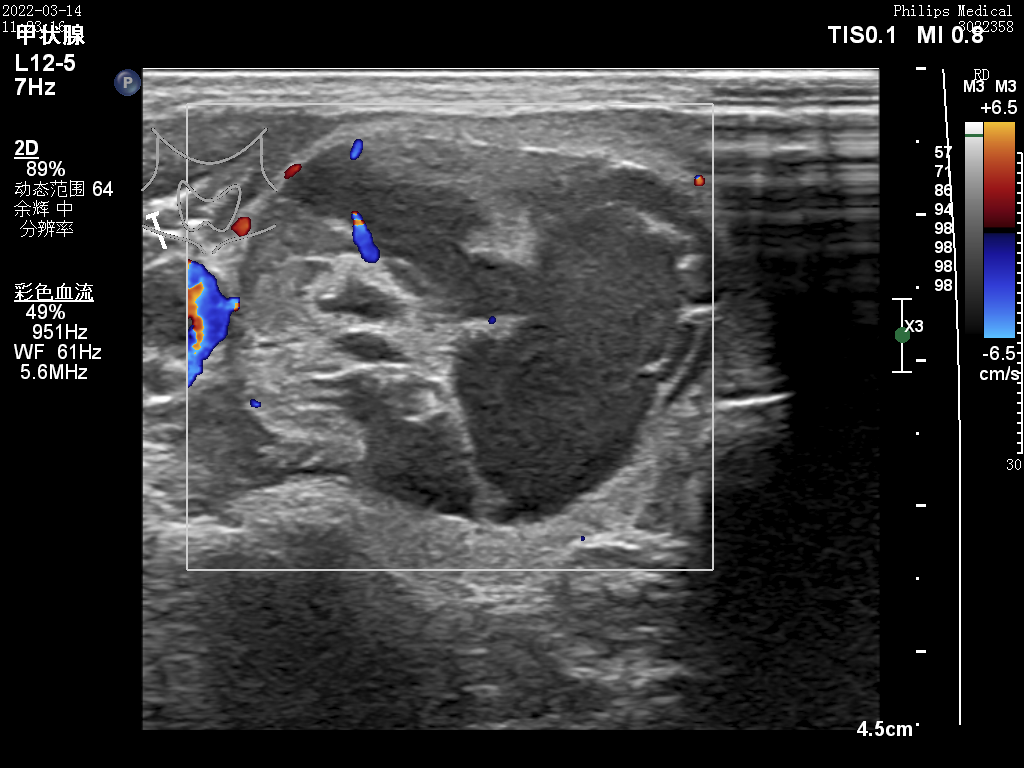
Ultrasound of the thyroid and neck.
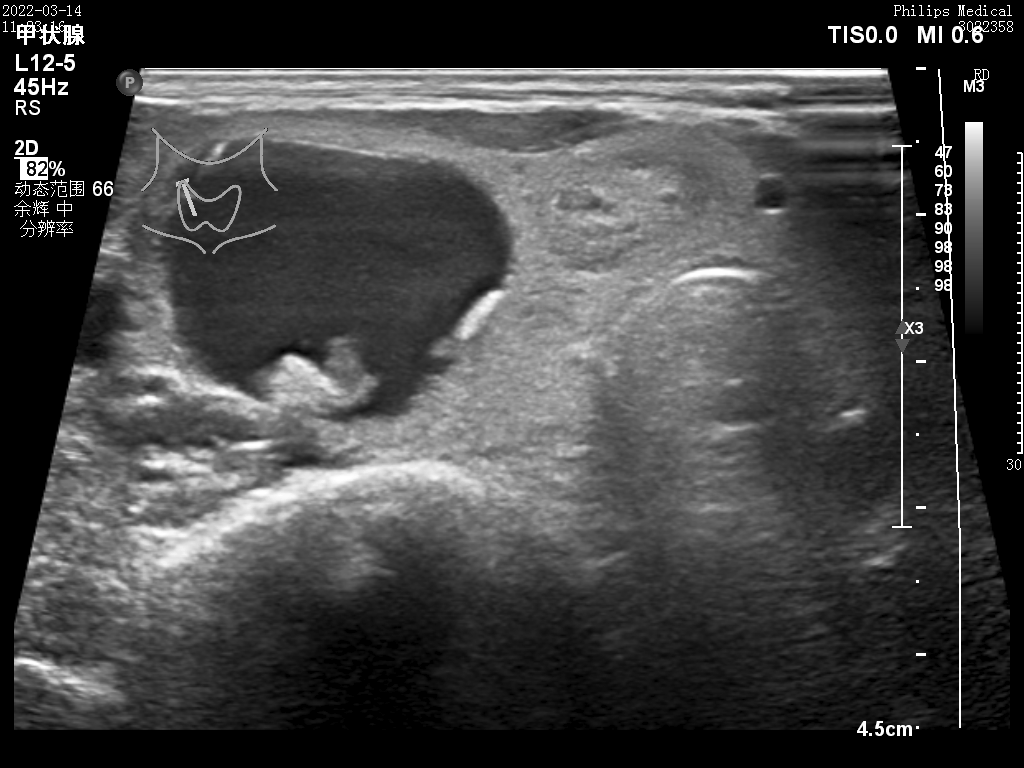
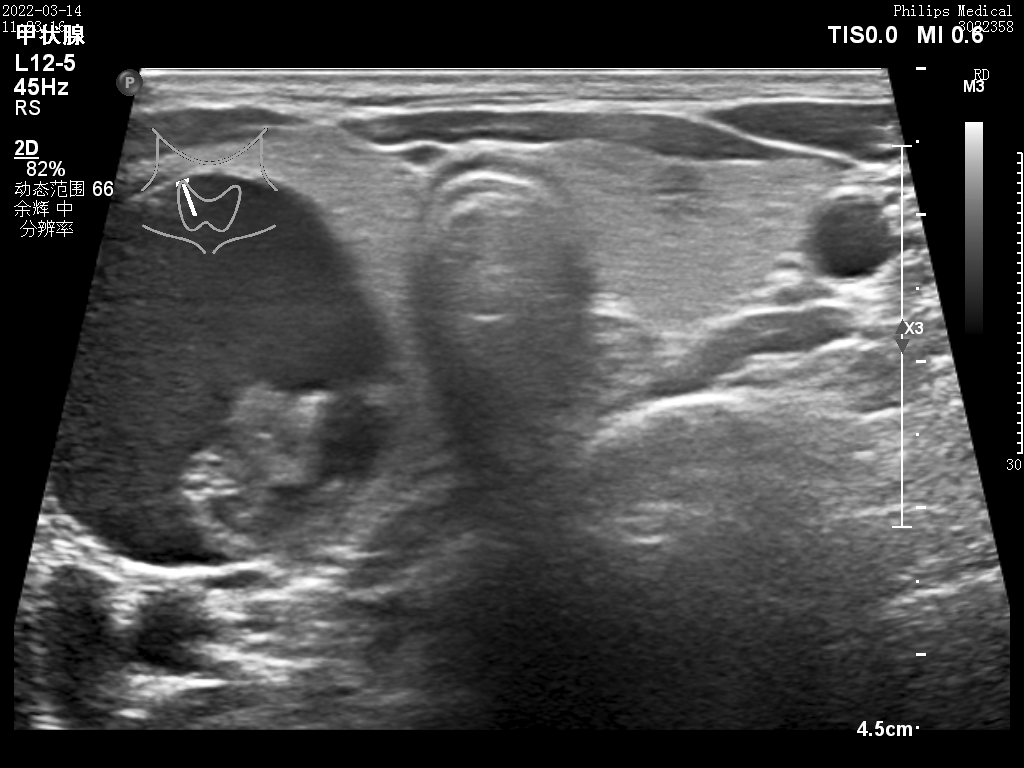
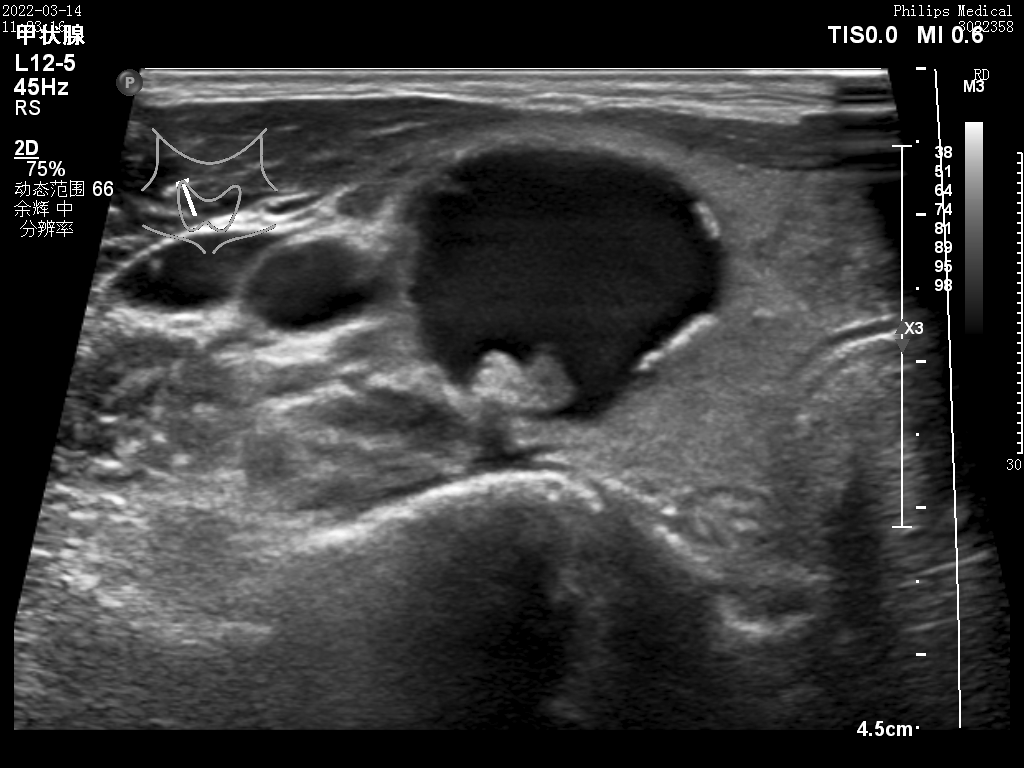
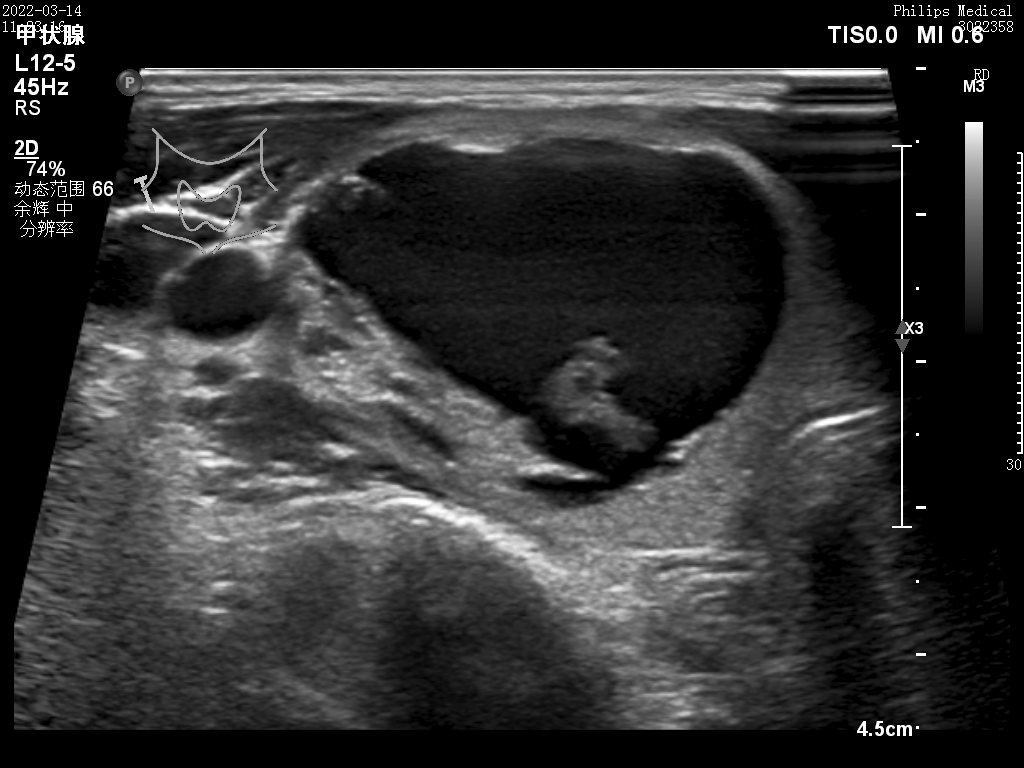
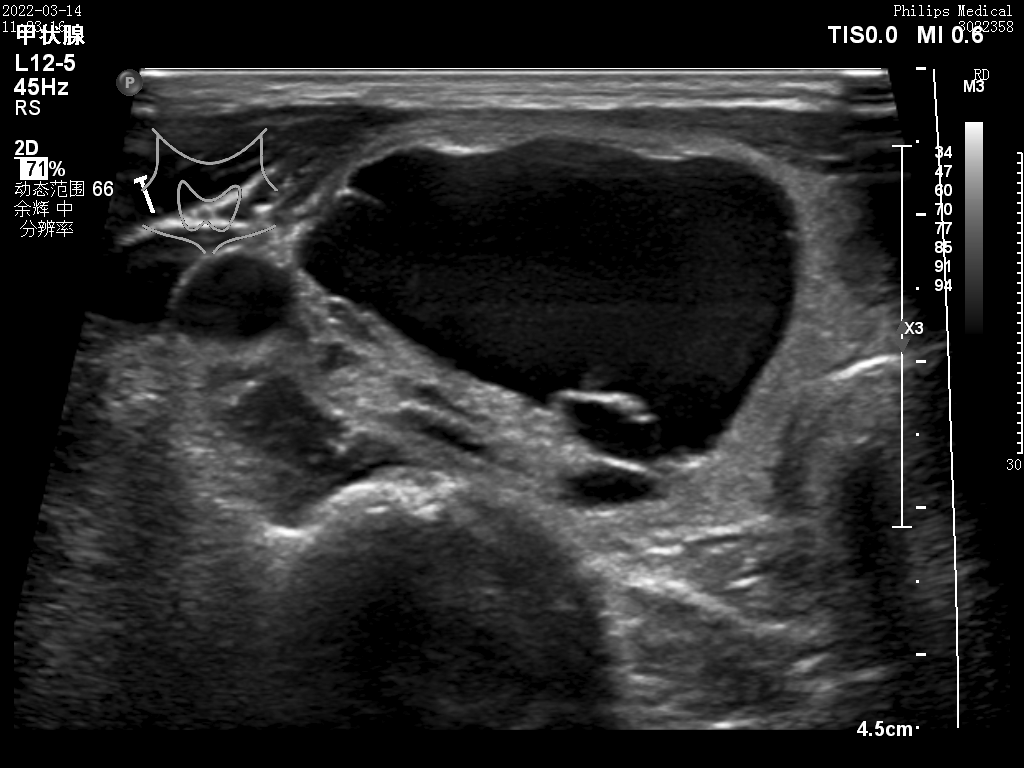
Grey-scale: images 2, 3, 4, 5 and 6. Colour flow Doppler: image 1. Transverse: images 2, 5 and 6. No calipers are shown.
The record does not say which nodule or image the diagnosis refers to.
Surgical histology: malignant.